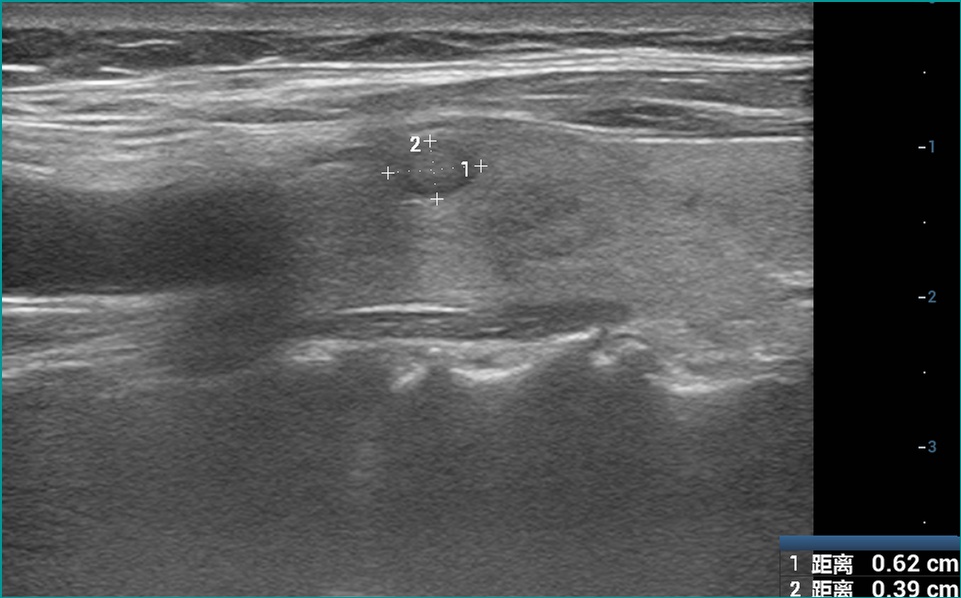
Neck ultrasound for thyroid disease.
Image 1: Grey-scale, longitudinal, with calipers.
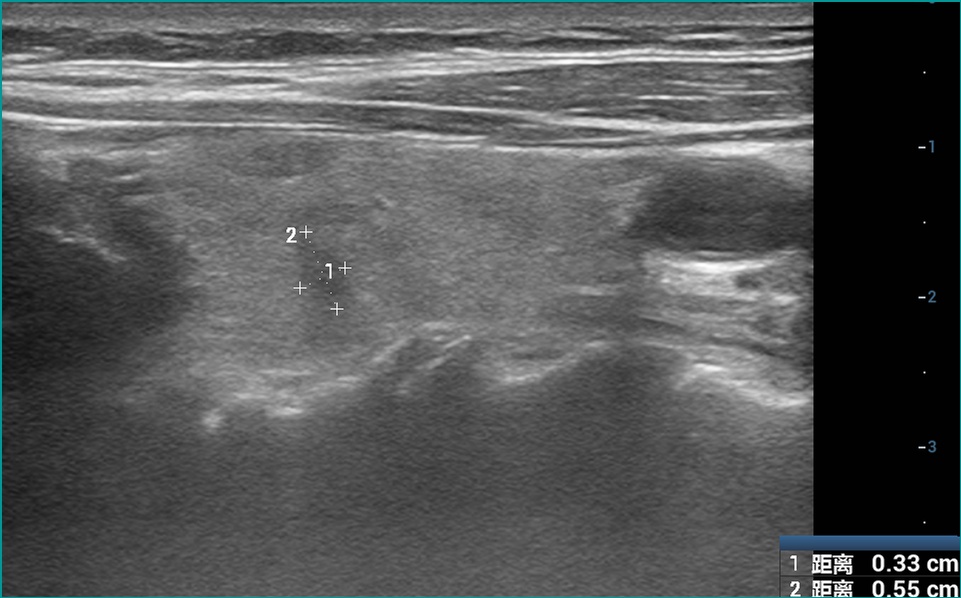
Image 2: Grey-scale, with calipers.
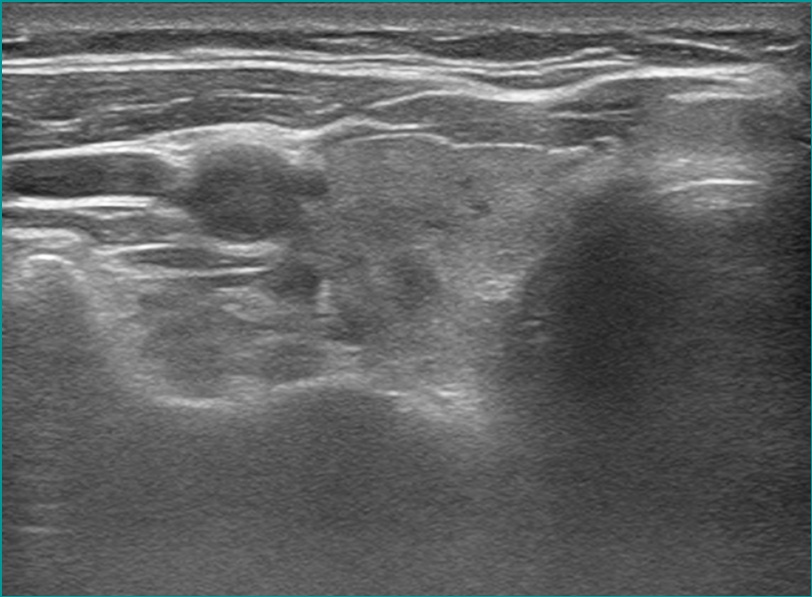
Image 3: Grey-scale, transverse.
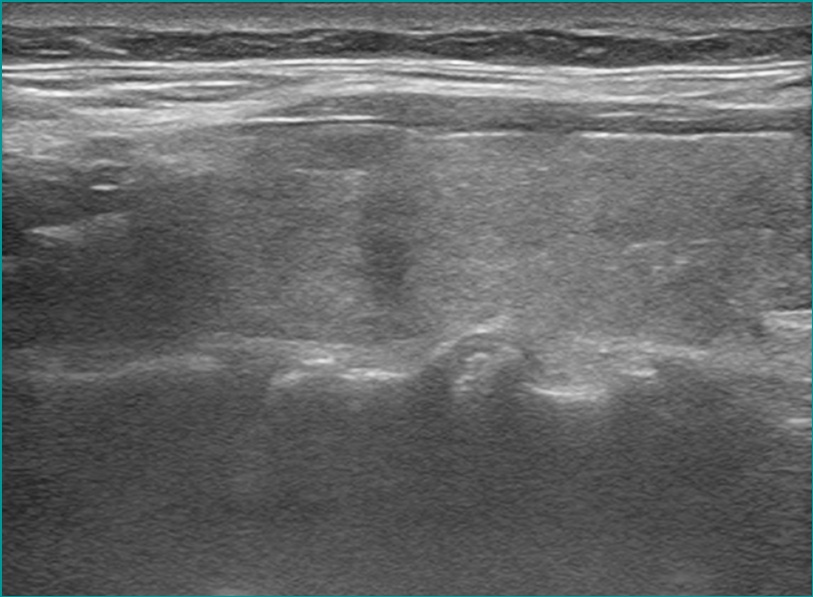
Image 4: Grey-scale, longitudinal.
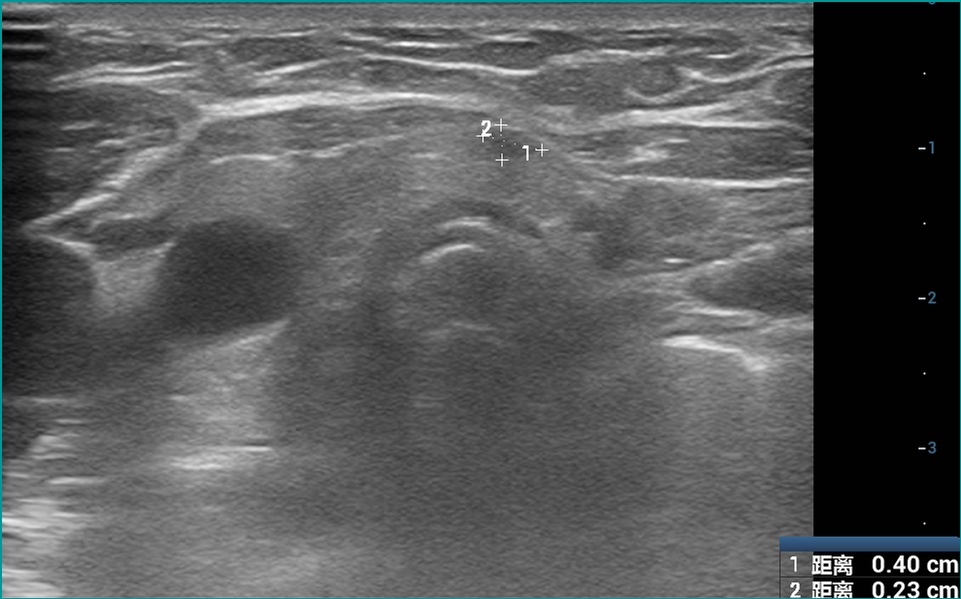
Image 5: Grey-scale, transverse, with calipers.
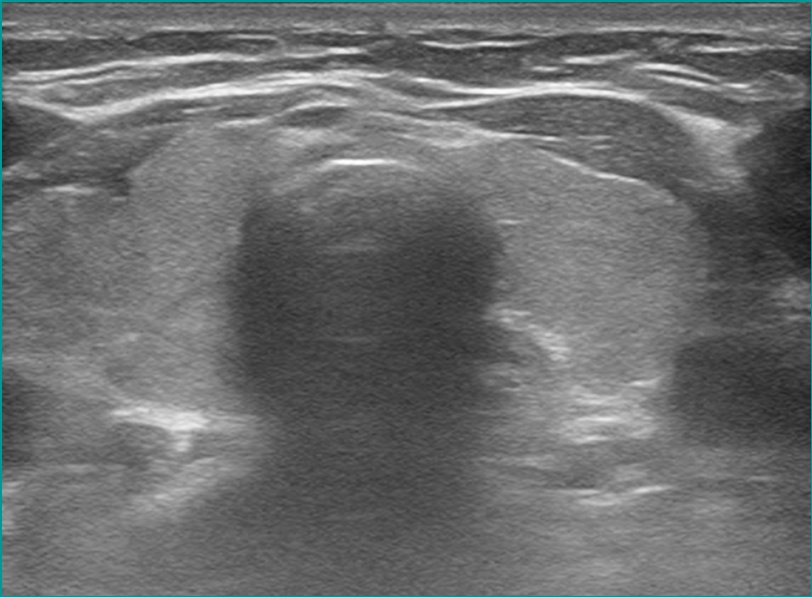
Image 6: Grey-scale, transverse.
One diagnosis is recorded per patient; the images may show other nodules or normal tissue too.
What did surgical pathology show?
Pathology after thyroid surgery: malignant.